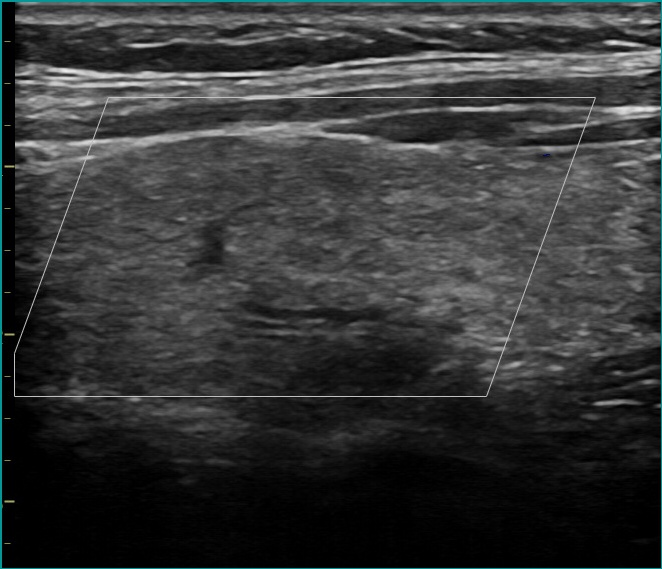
Neck ultrasound for thyroid disease.
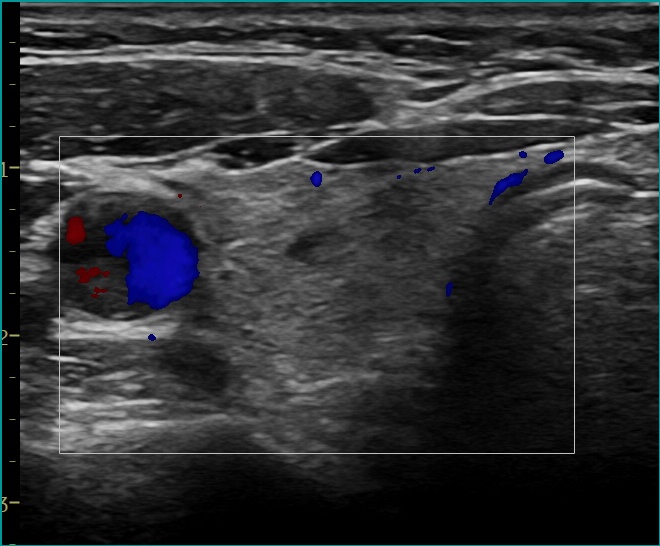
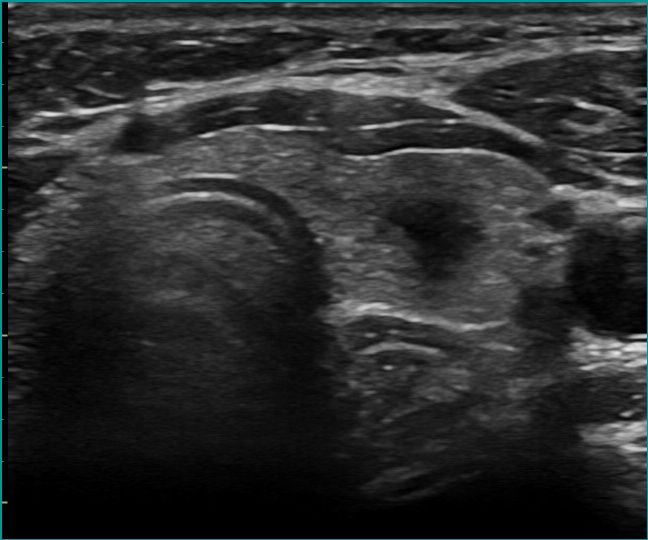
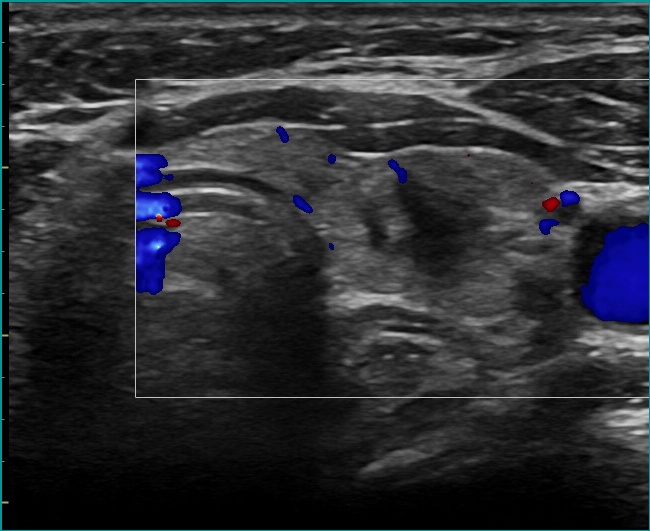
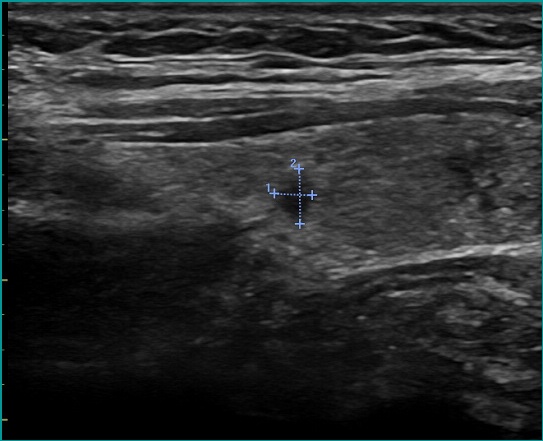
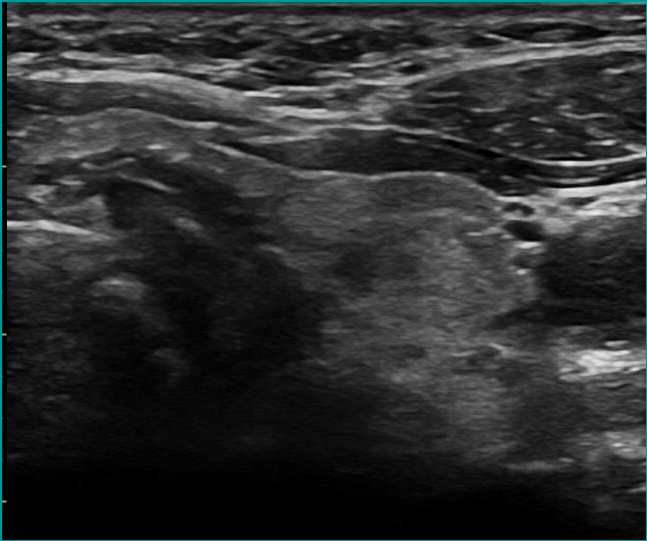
Grey-scale: images 3, 5 and 6. Colour Doppler: images 2 and 4. Doppler mode: image 1. Transverse: images 2, 3, 4 and 6. Longitudinal: images 1 and 5. Calipers on image 5.
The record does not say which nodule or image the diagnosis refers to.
Histology (surgical specimen): malignant.